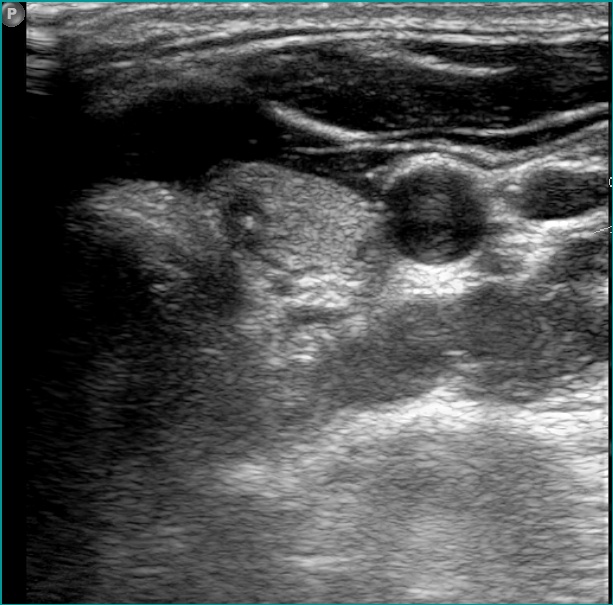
Ultrasound of the thyroid and neck.
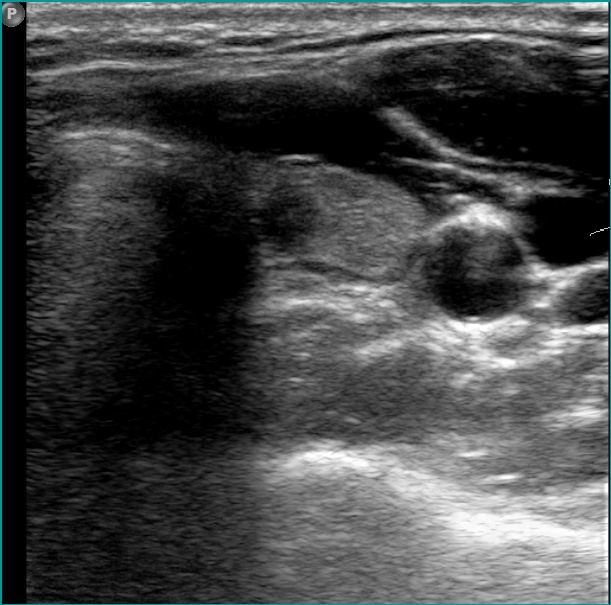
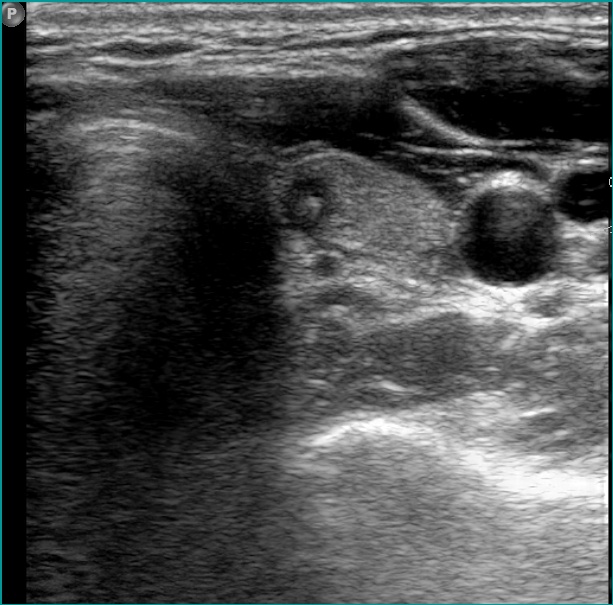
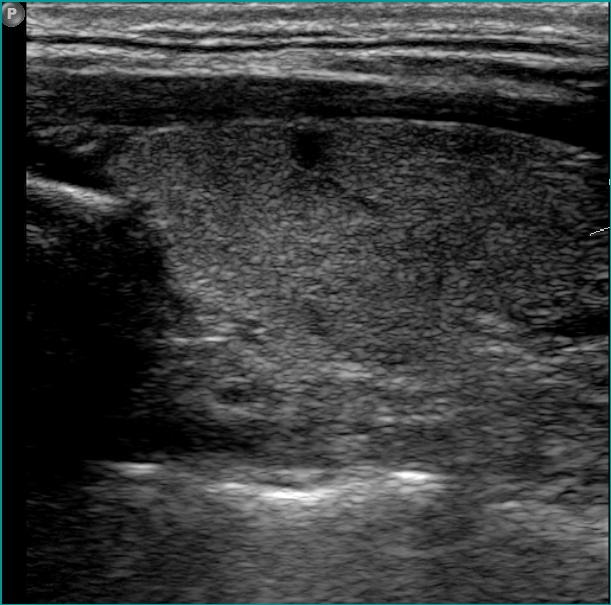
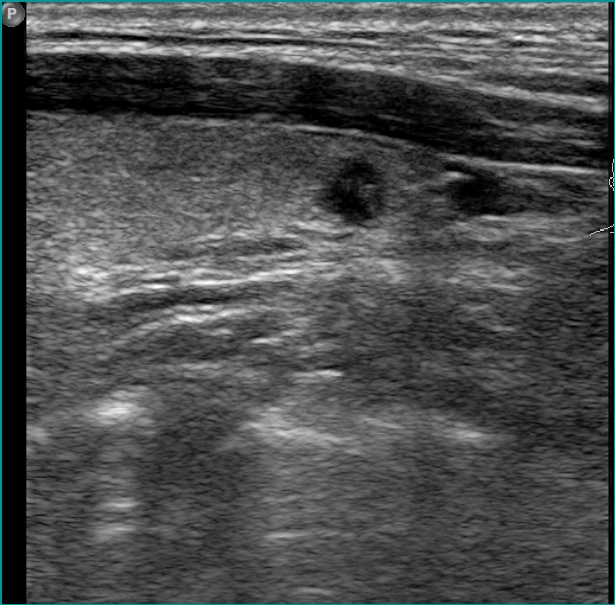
Grey-scale: all images. Transverse: images 1, 2 and 3. Longitudinal: images 4 and 5. No calipers are shown.
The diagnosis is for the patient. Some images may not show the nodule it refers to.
Pathology after thyroid surgery: malignant.